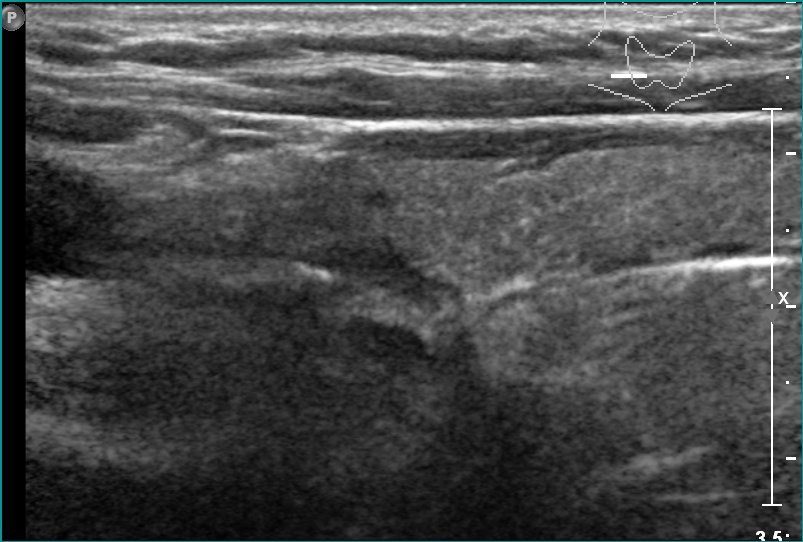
Thyroid ultrasound examination, with neck views.
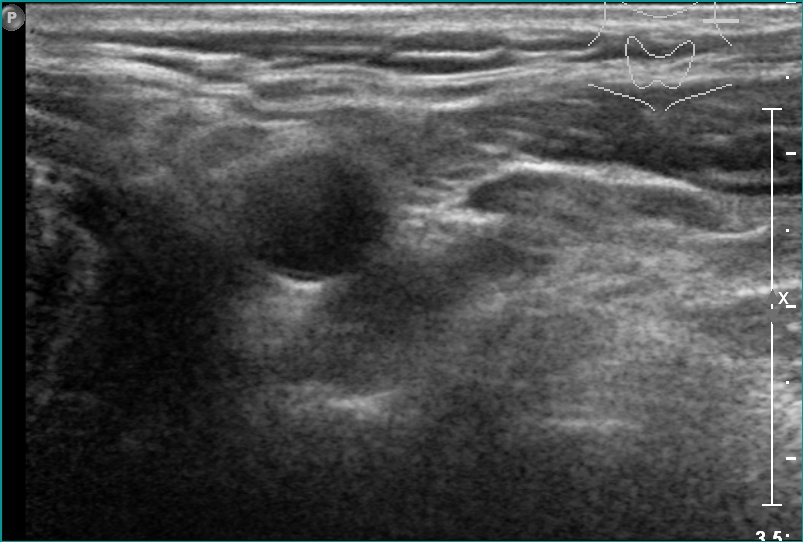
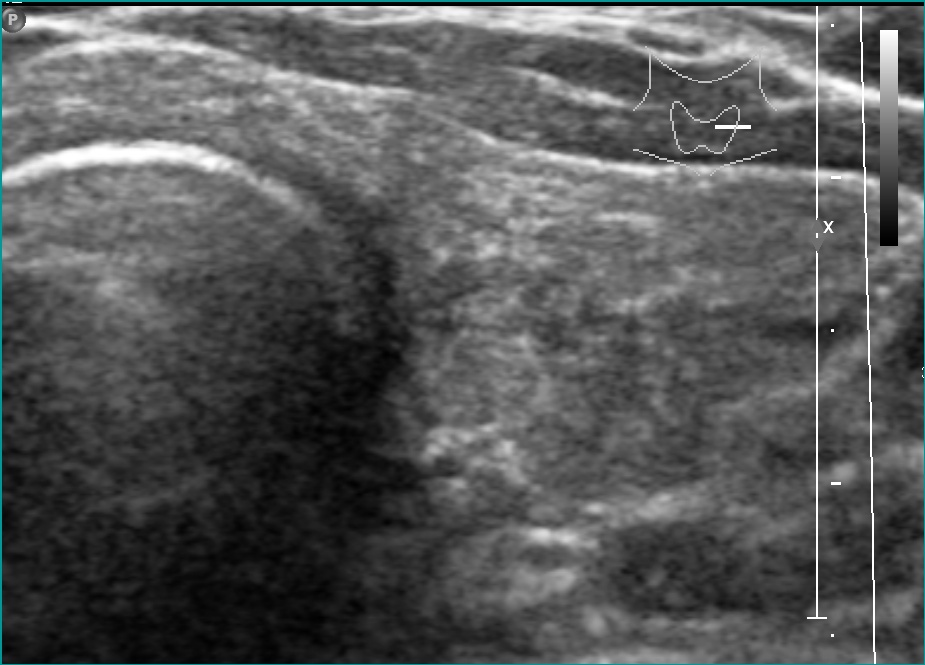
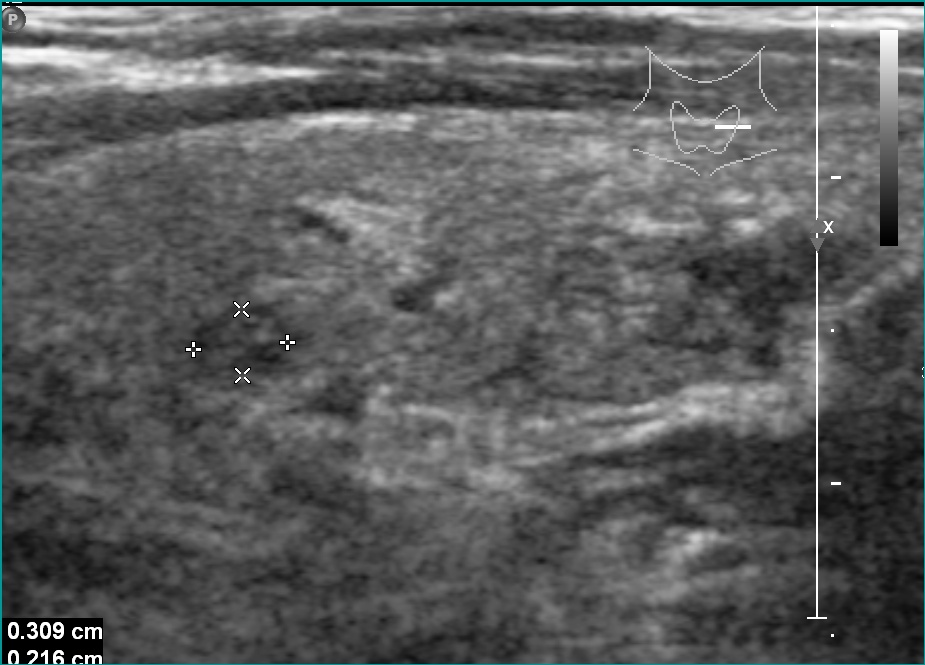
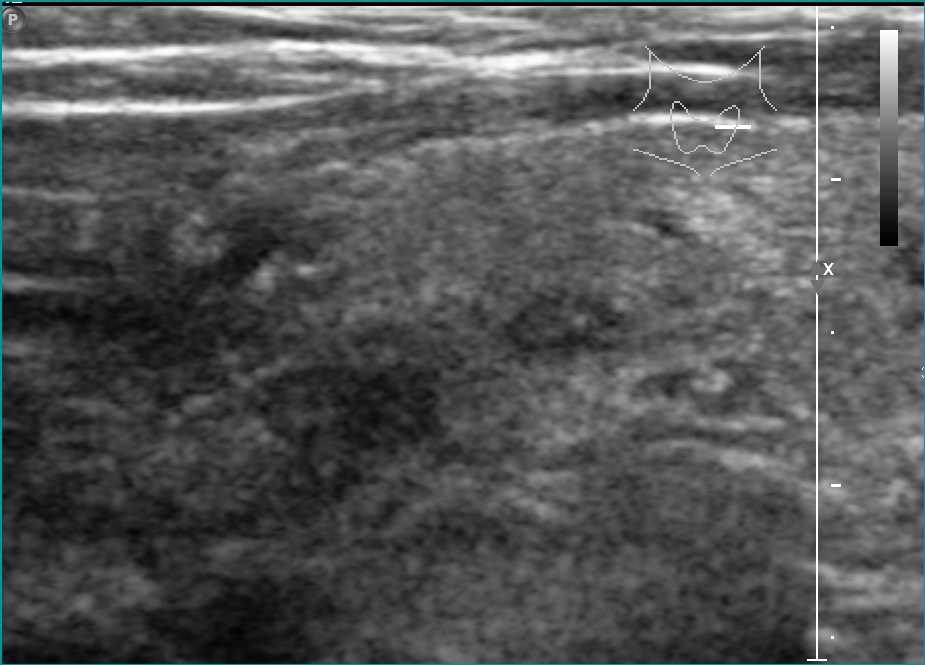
B-mode: all images. Transverse: images 3, 4 and 5. Calipers on image 4.
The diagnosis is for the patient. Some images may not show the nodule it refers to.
The thyroid tissue removed at surgery was benign on histology.